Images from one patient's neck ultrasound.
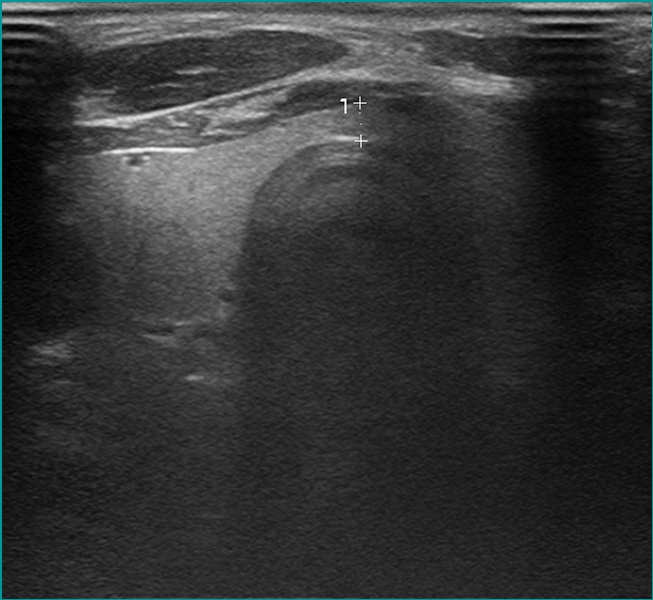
Image 1: Grey-scale, transverse, with calipers.
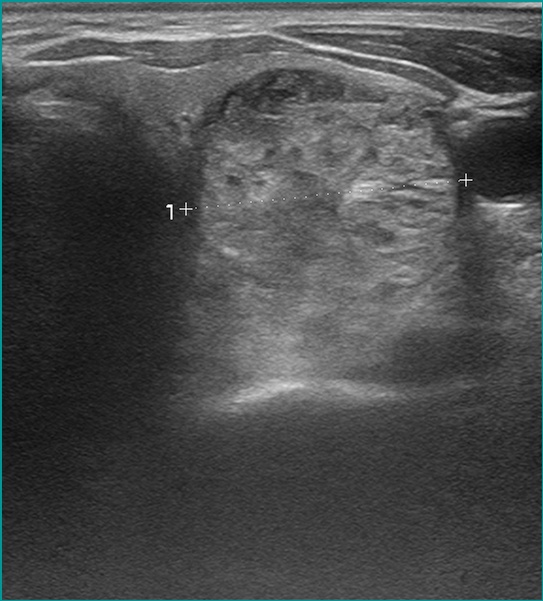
Image 2: Grey-scale, with calipers.
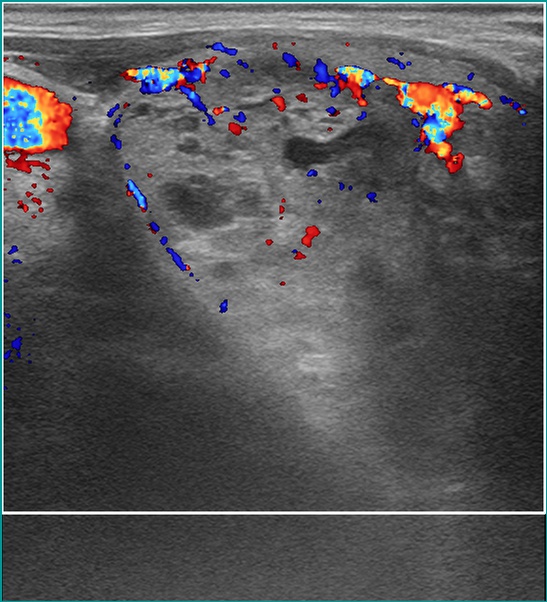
Image 3: Colour flow Doppler.
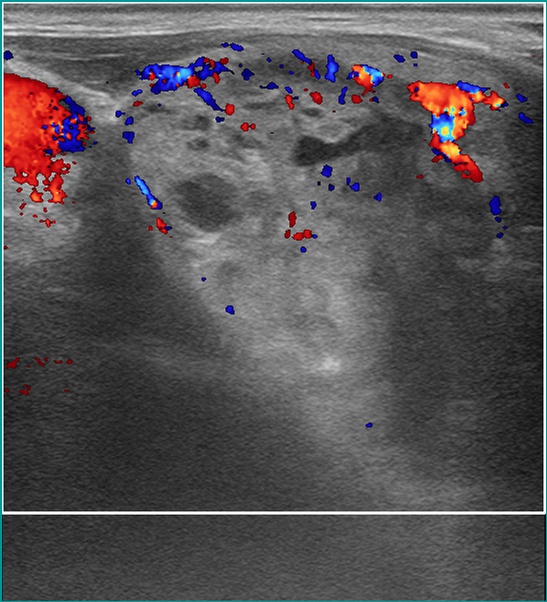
Image 4: Colour flow Doppler.
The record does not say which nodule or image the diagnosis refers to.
Pathology outcome: benign.